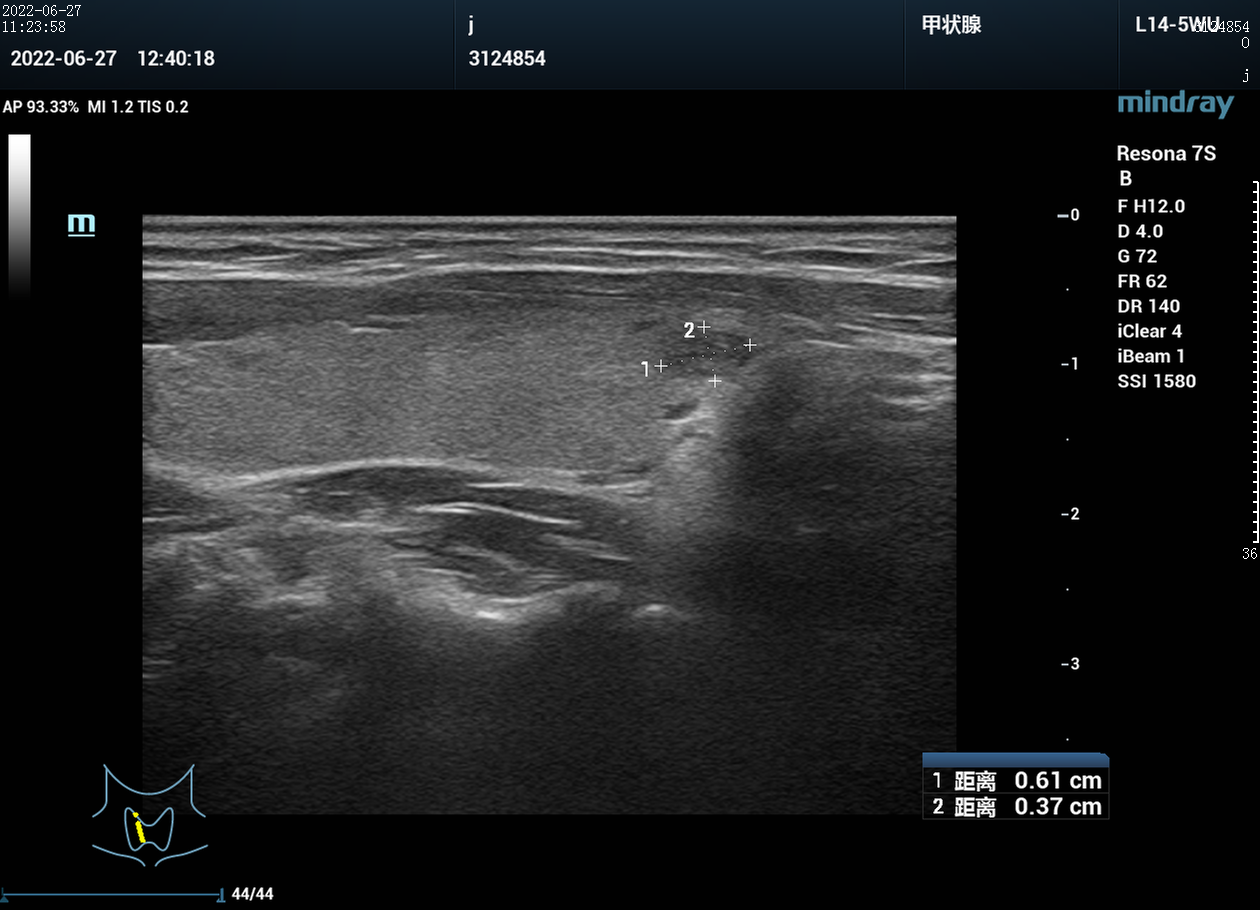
Thyroid and neck sonography.
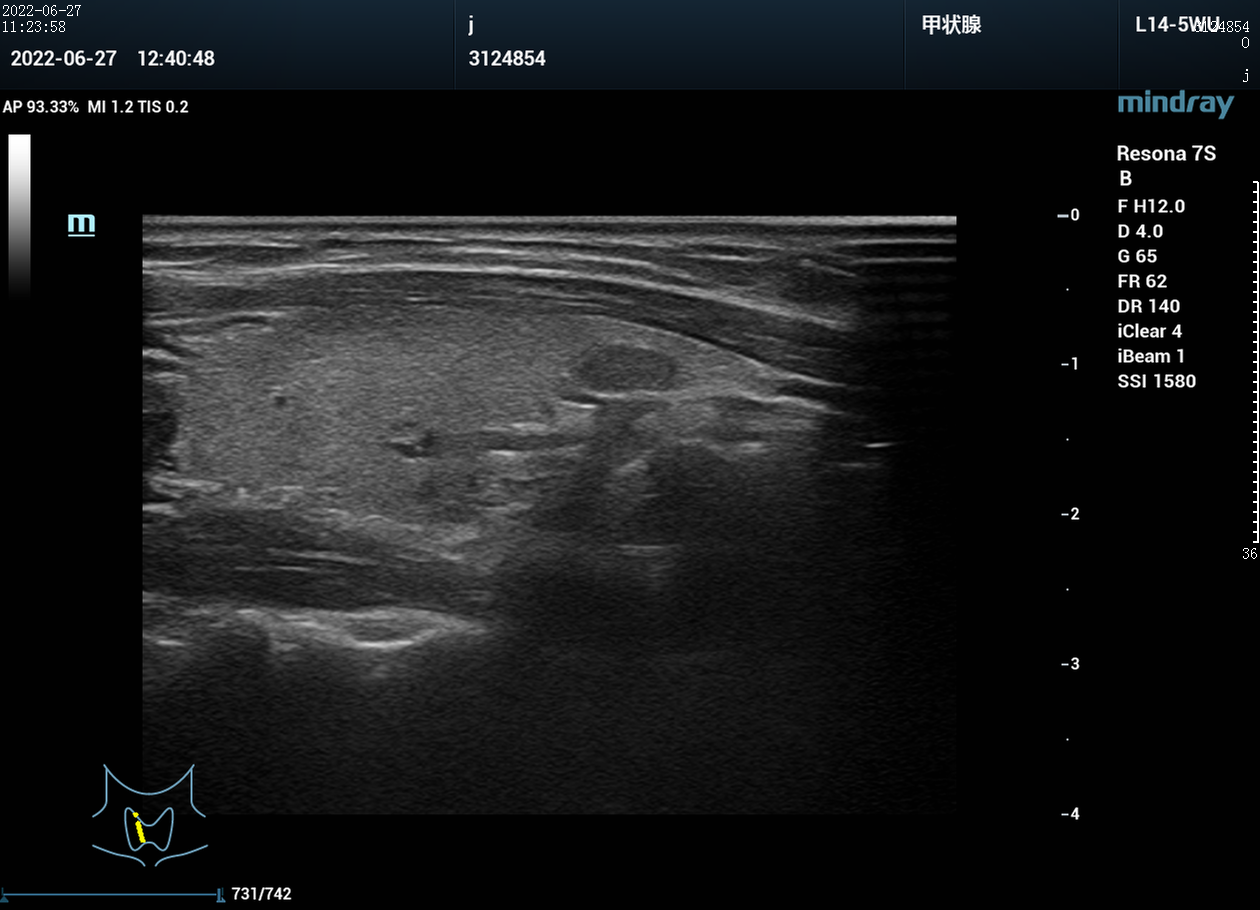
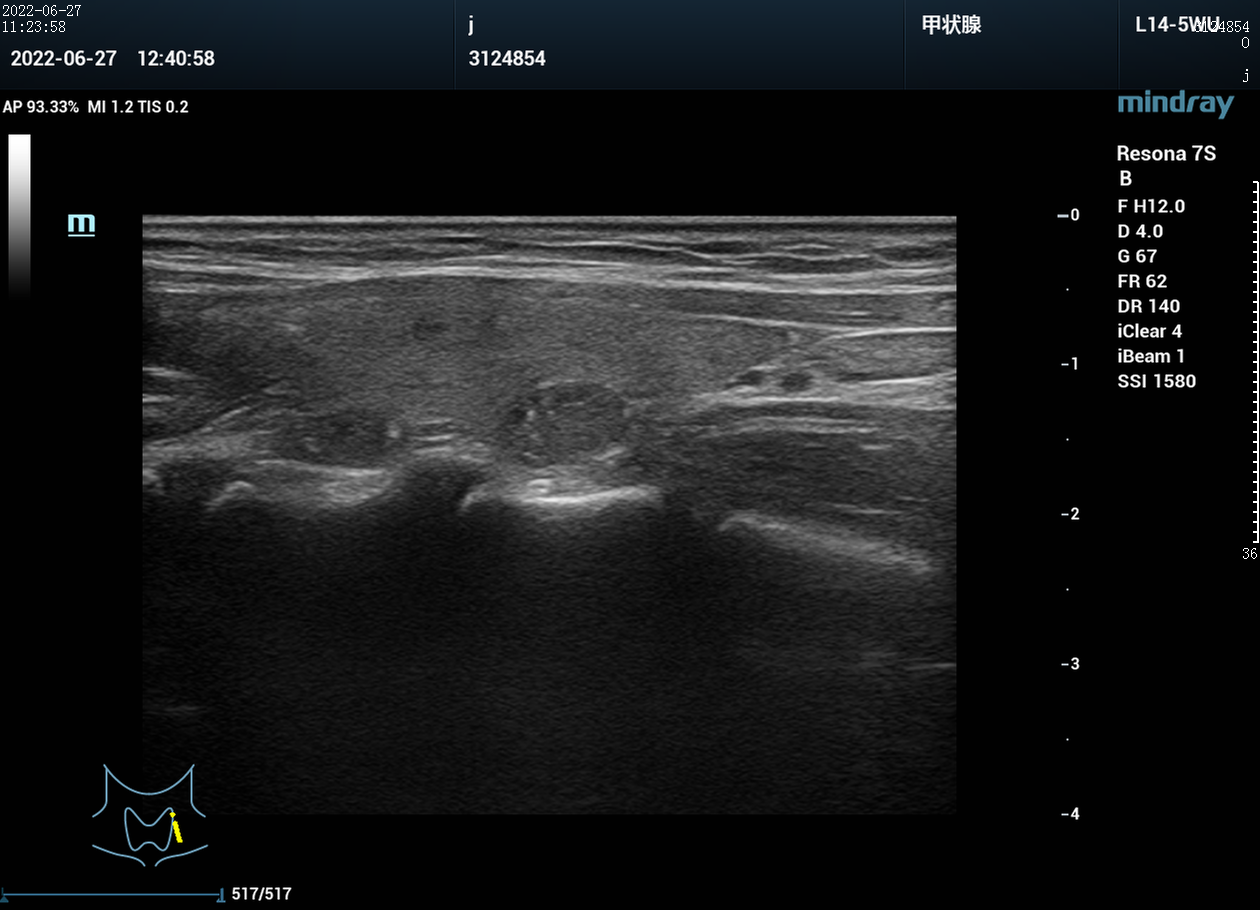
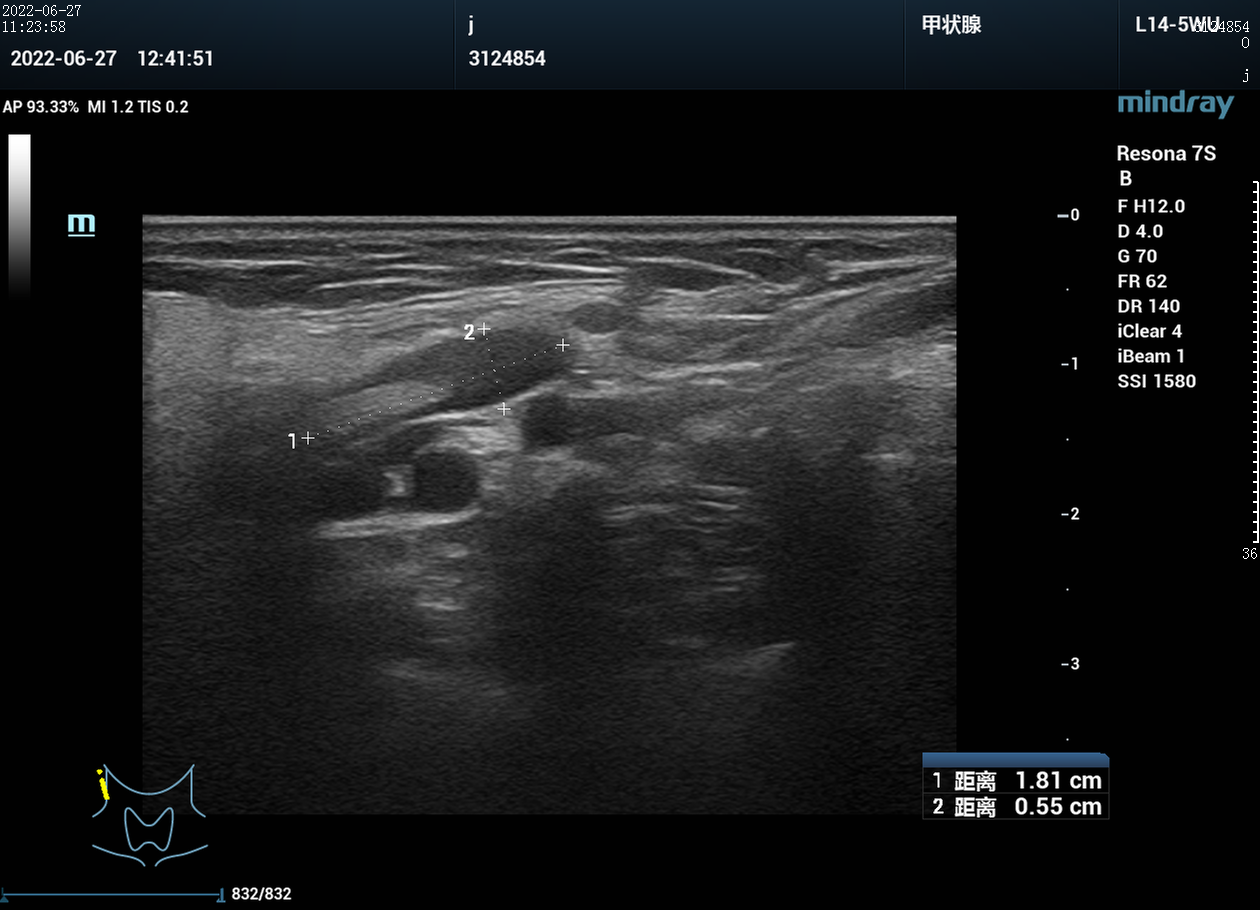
Grey-scale: all images. Longitudinal: images 1 and 2. Calipers on images 1 and 4.
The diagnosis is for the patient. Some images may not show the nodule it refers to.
Final histological diagnosis after thyroidectomy: benign.